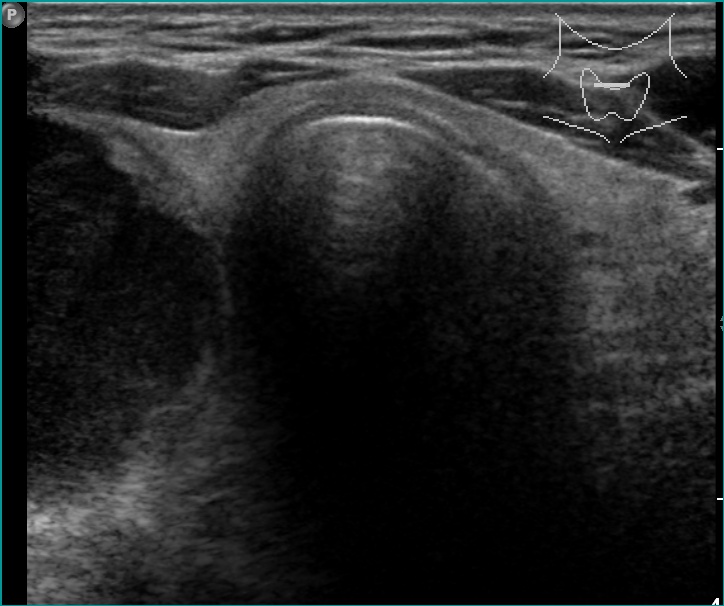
Thyroid sonography.
Image 1: B-mode, transverse.
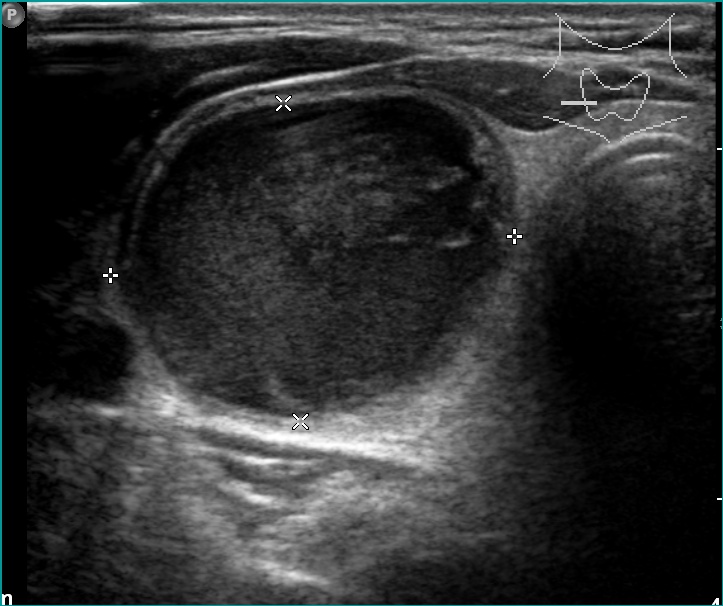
Image 2: B-mode, transverse, with calipers.
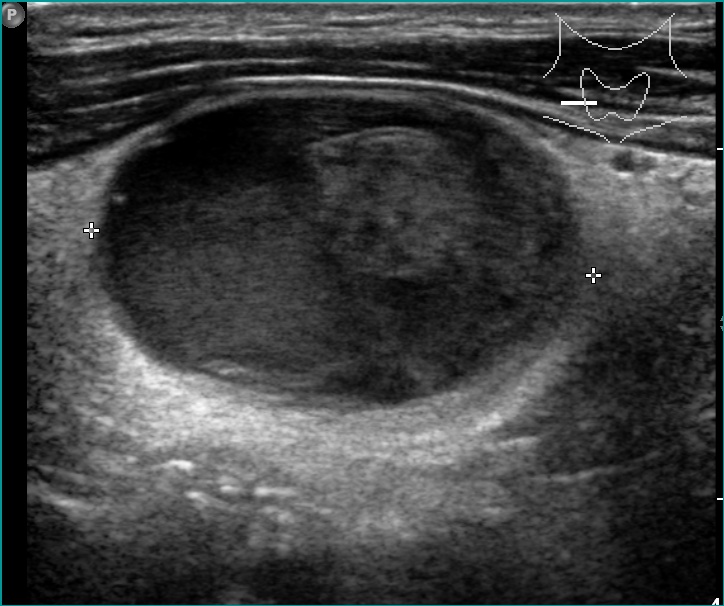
Image 3: B-mode, transverse, with calipers.
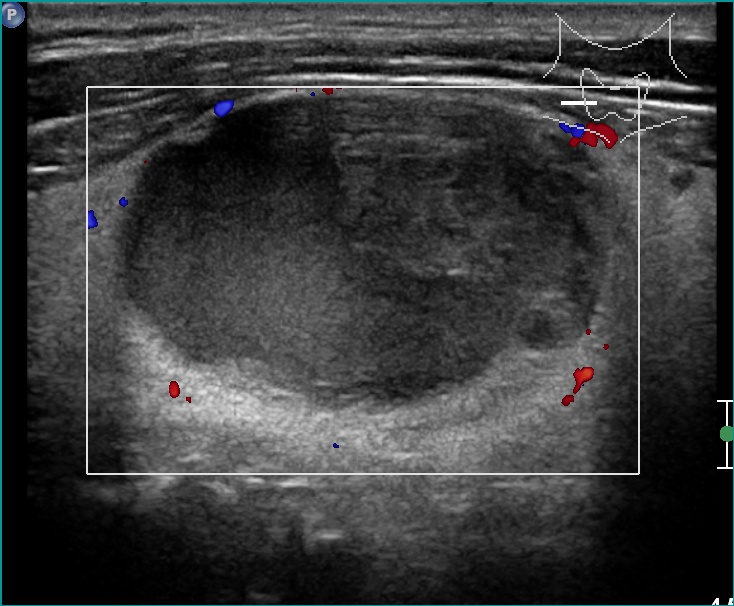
Image 4: Colour flow Doppler, transverse.
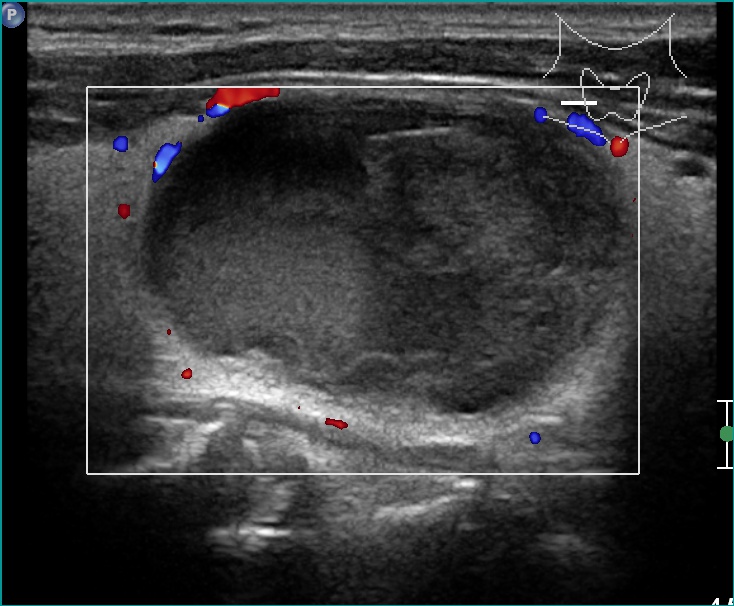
Image 5: Colour flow Doppler, transverse.
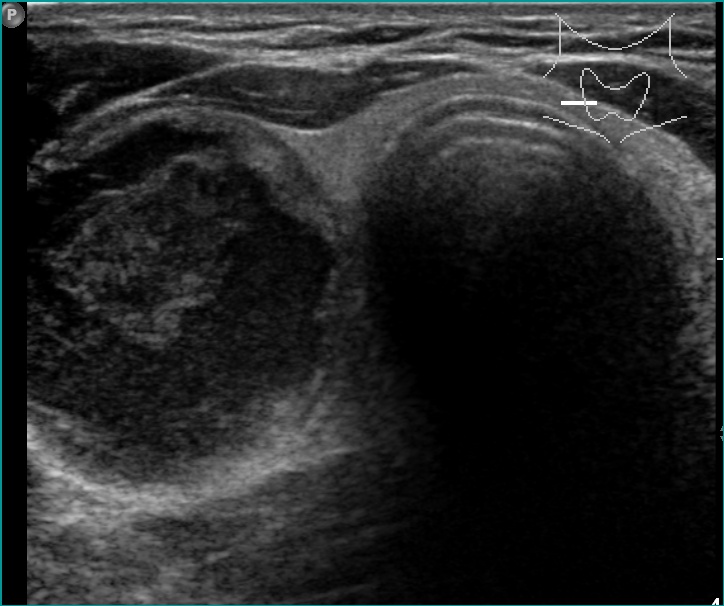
Image 6: B-mode, transverse.
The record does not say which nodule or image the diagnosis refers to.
The patient had thyroid surgery, and histology showed benign disease.